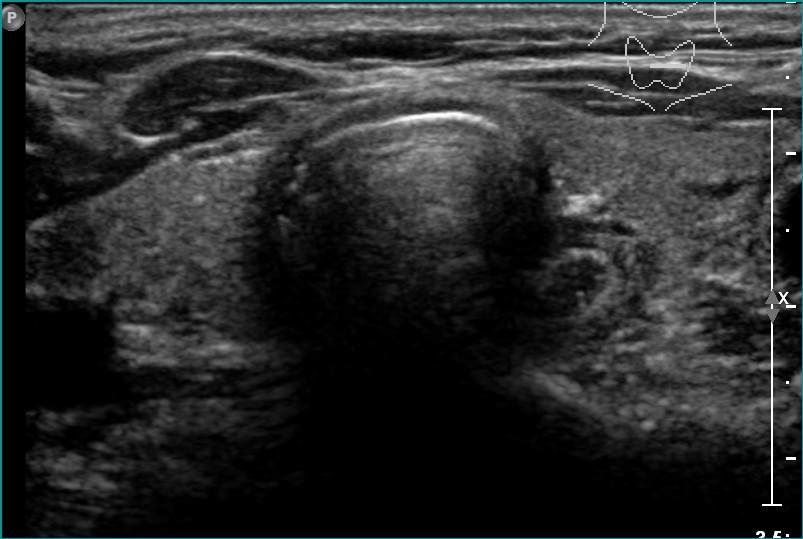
Thyroid sonography.
Image 1: Grey-scale, transverse.
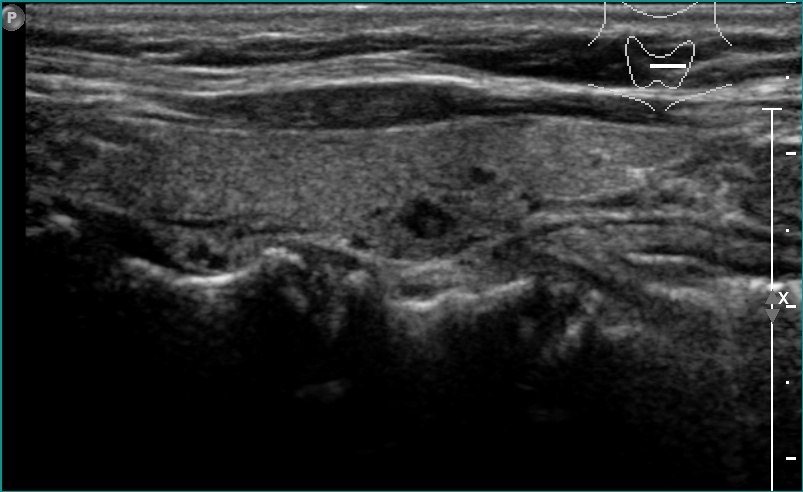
Image 2: Grey-scale.
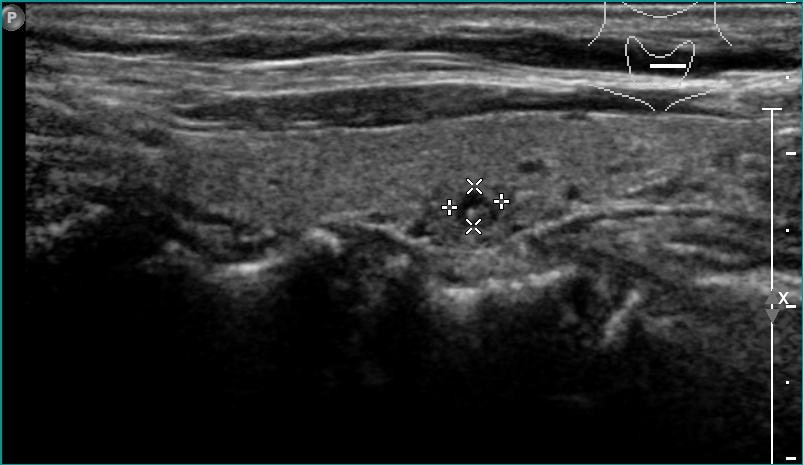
Image 3: Grey-scale, calipers placed.
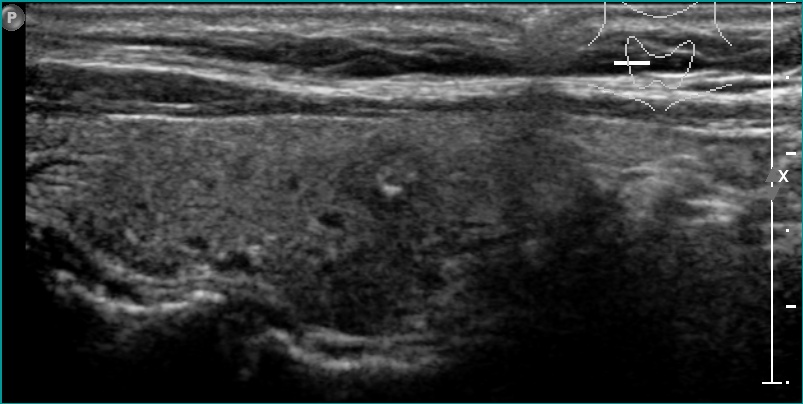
Image 4: Grey-scale.
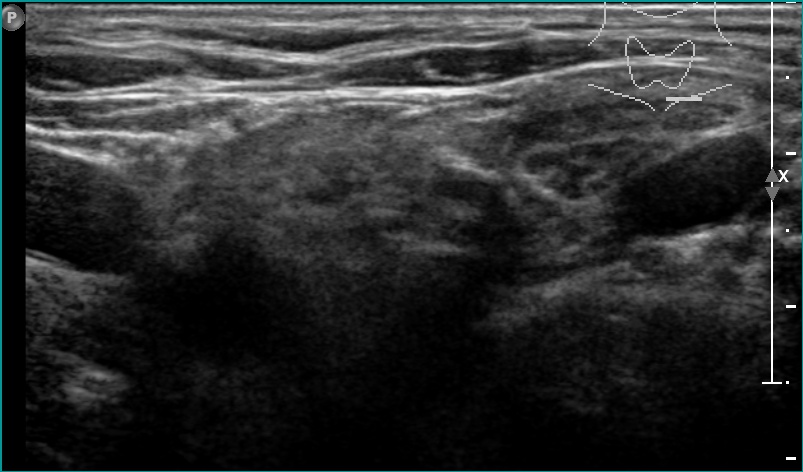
Image 5: Grey-scale.
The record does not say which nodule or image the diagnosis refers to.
Surgical histology: benign.